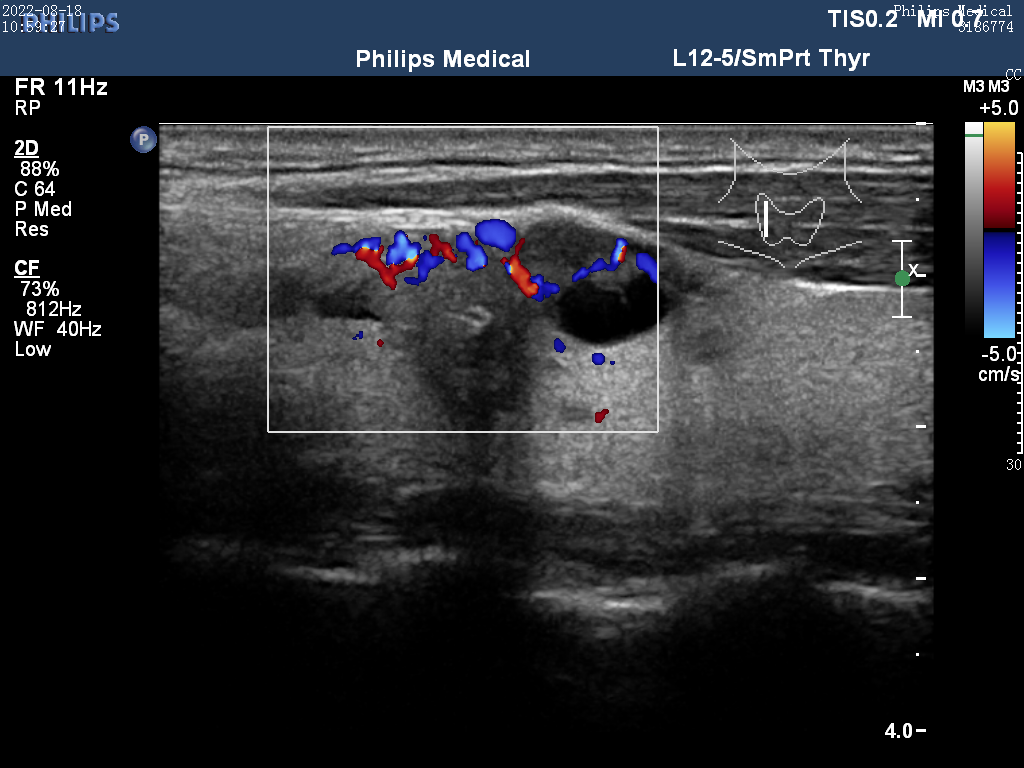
Thyroid and neck sonography.
Image 1: Colour flow Doppler.
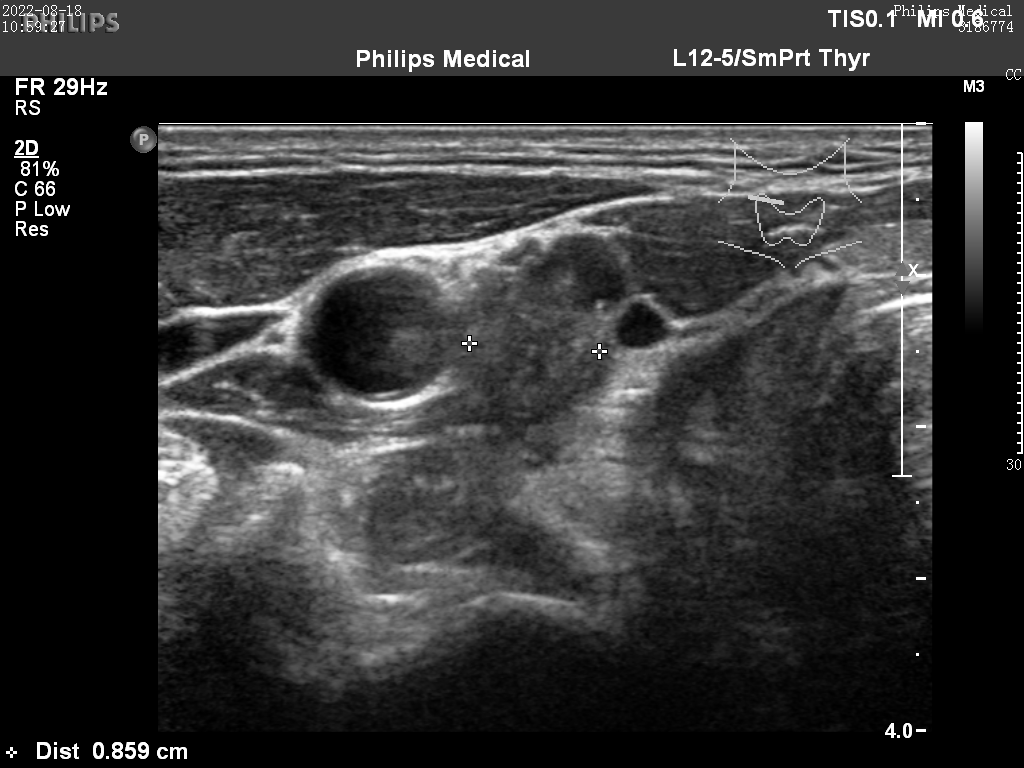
Image 2: B-mode, calipers placed.
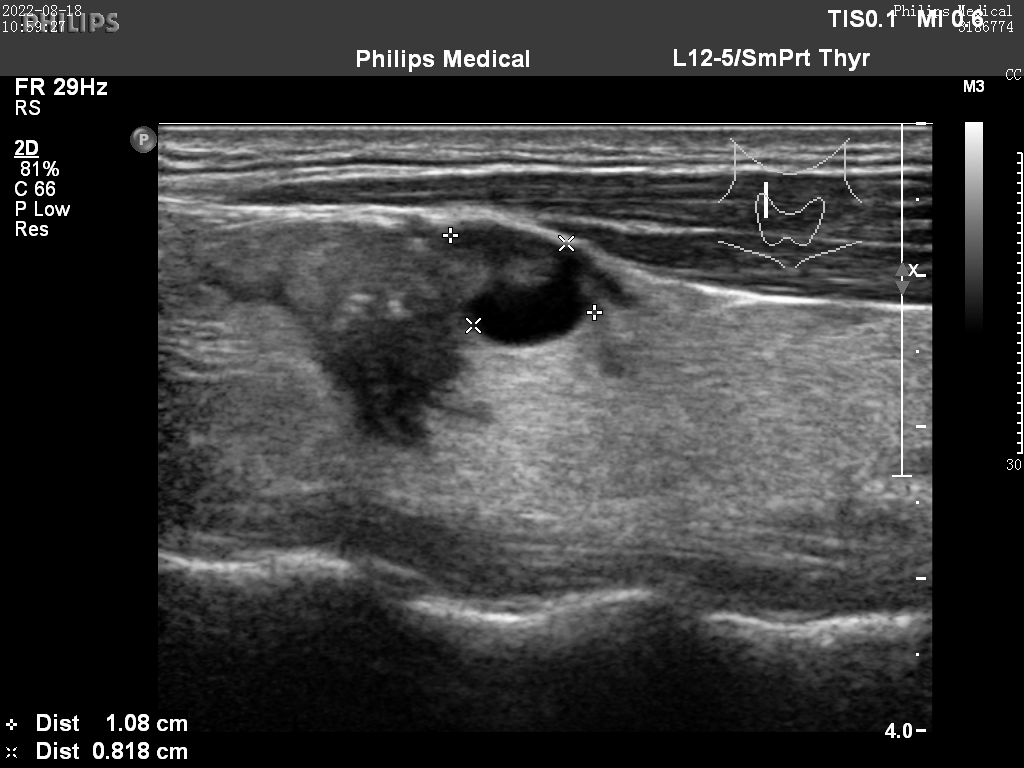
Image 3: B-mode, calipers placed.
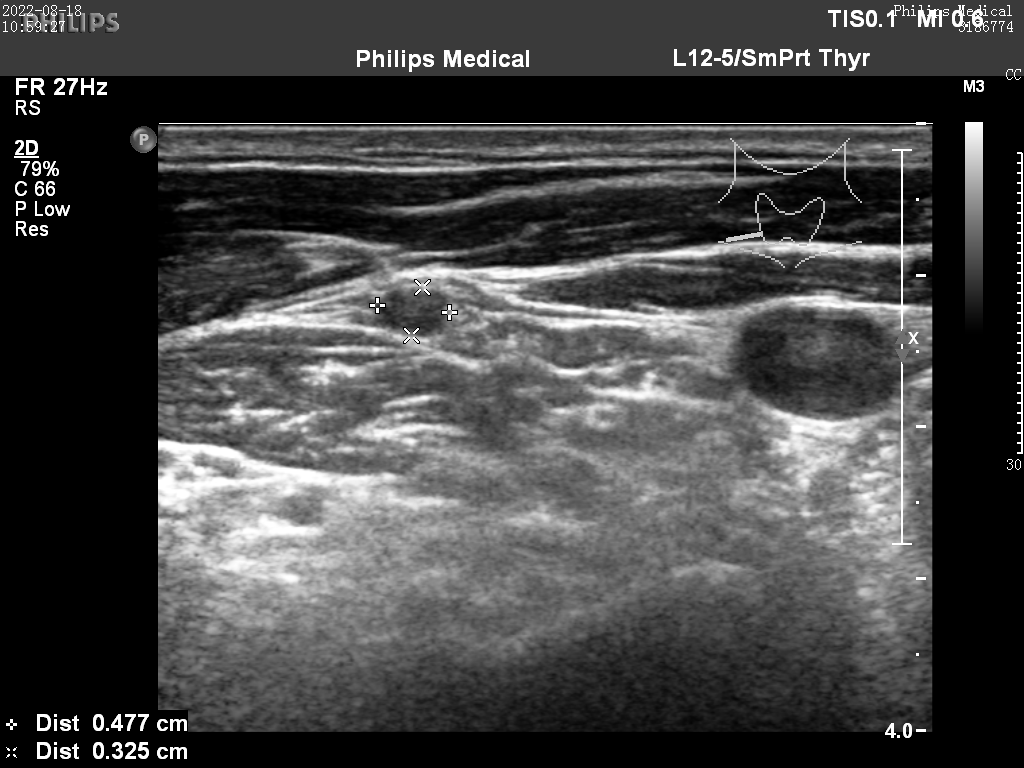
Image 4: B-mode, calipers placed.
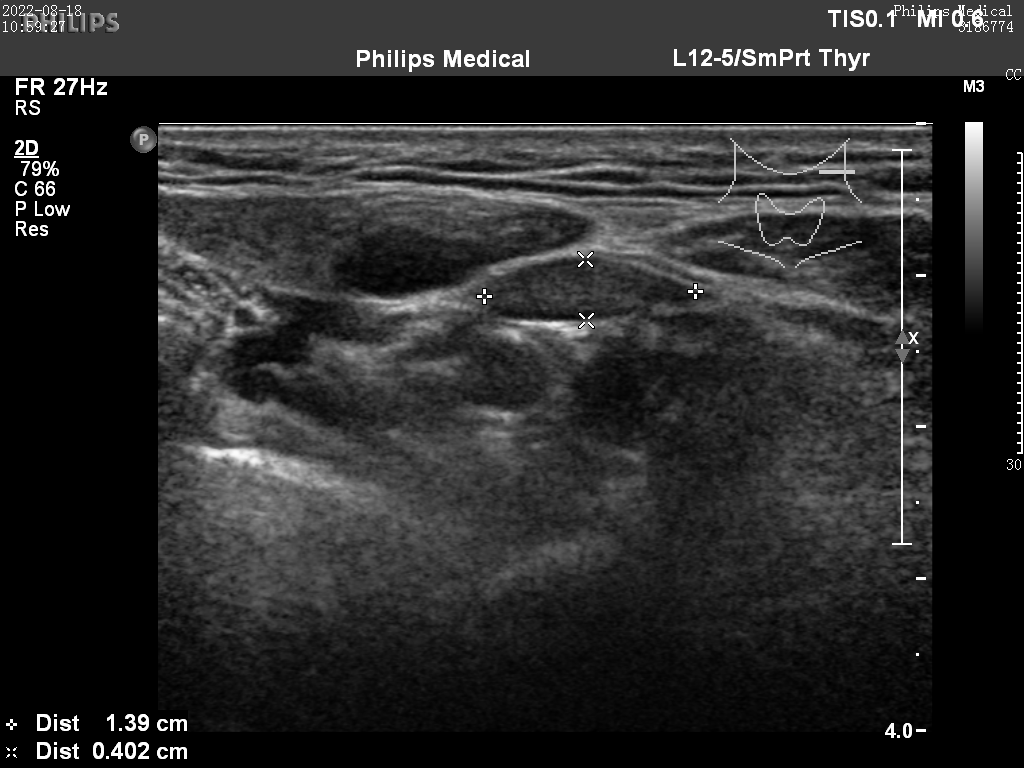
Image 5: B-mode, calipers placed.
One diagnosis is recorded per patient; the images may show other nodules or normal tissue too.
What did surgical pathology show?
Surgical histology: malignant.